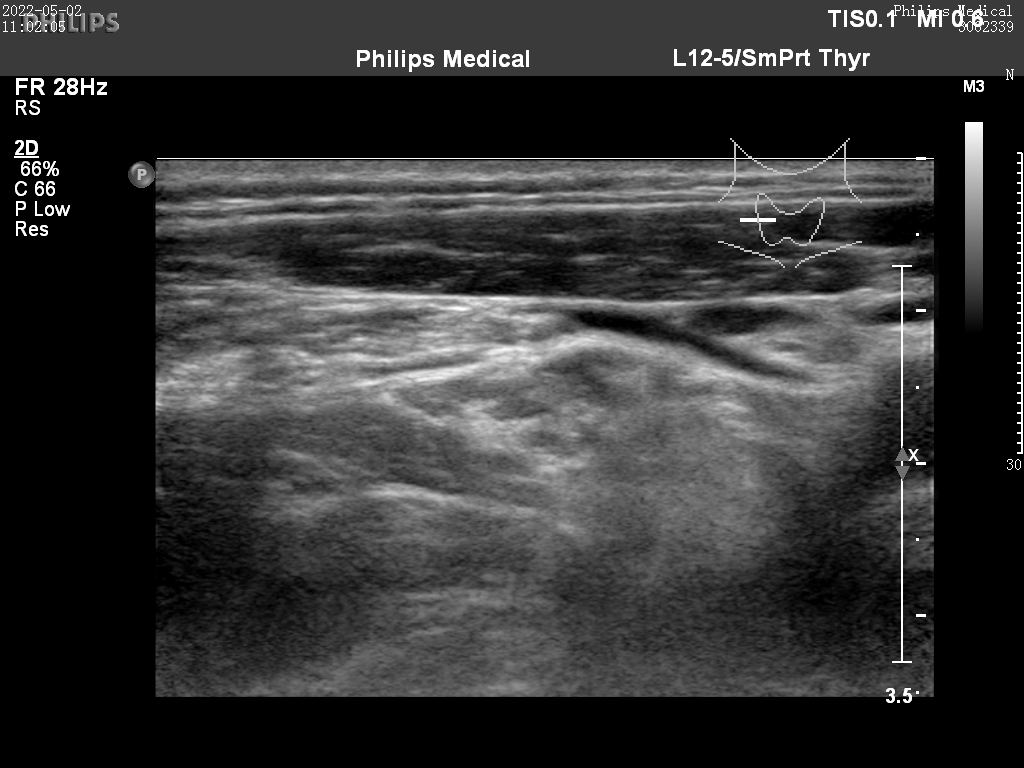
Thyroid and neck sonography.
Image 1: B-mode.
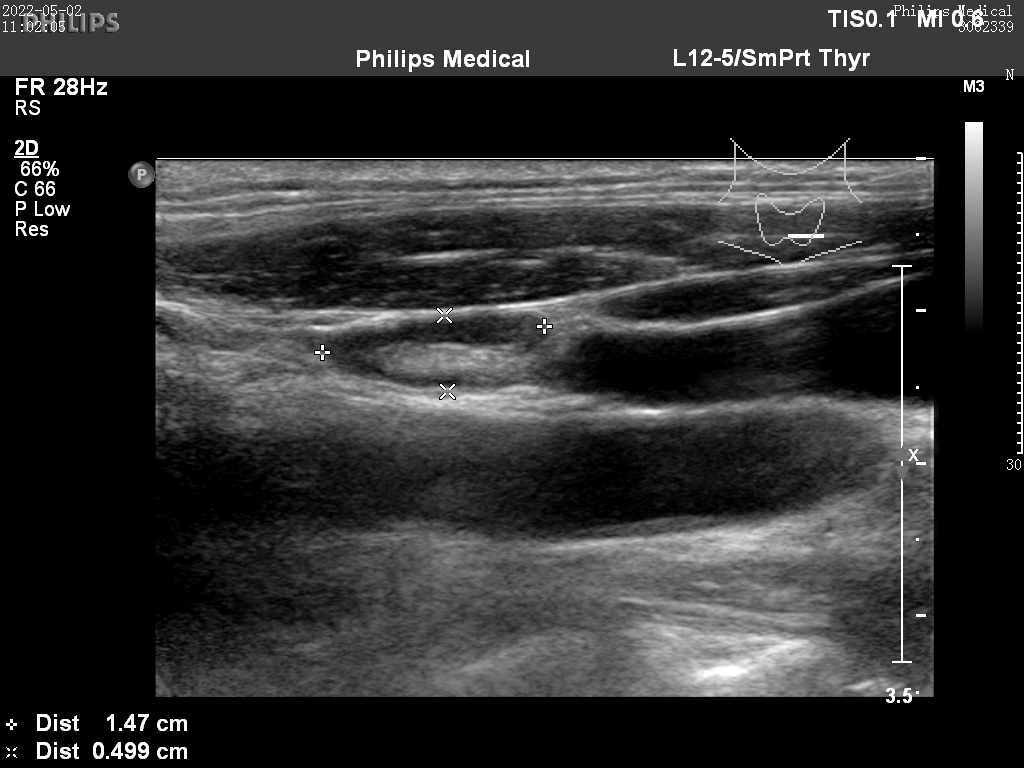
Image 2: B-mode, calipers placed.
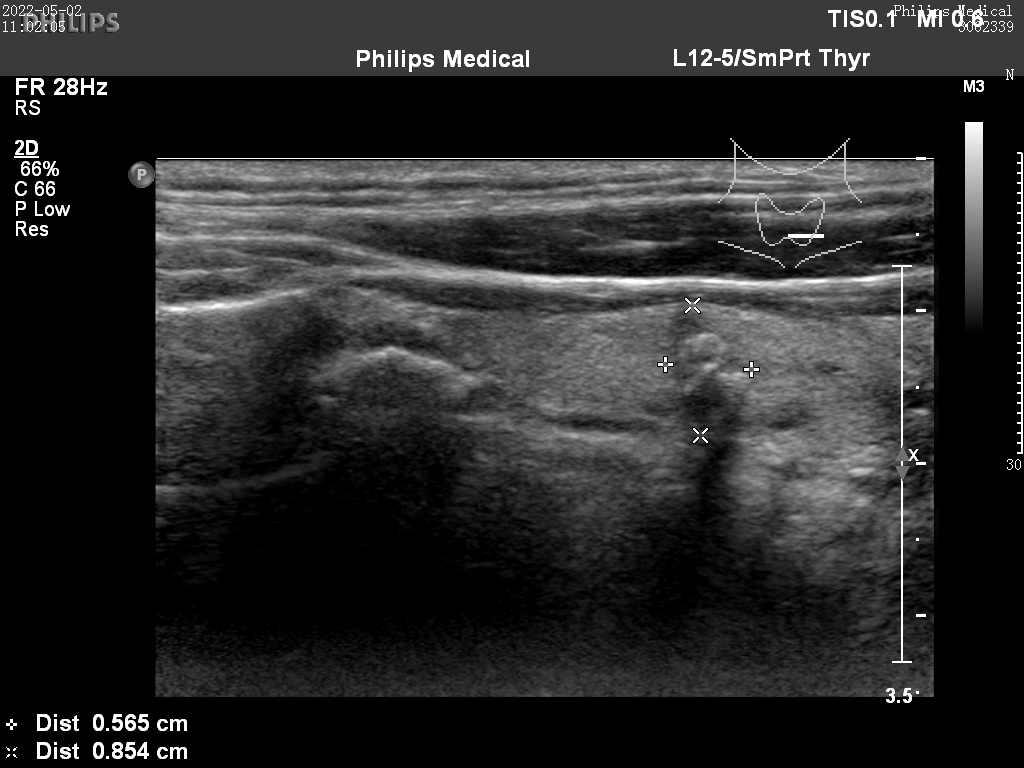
Image 3: B-mode, calipers placed.
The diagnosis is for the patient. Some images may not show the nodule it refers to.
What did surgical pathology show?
Malignant.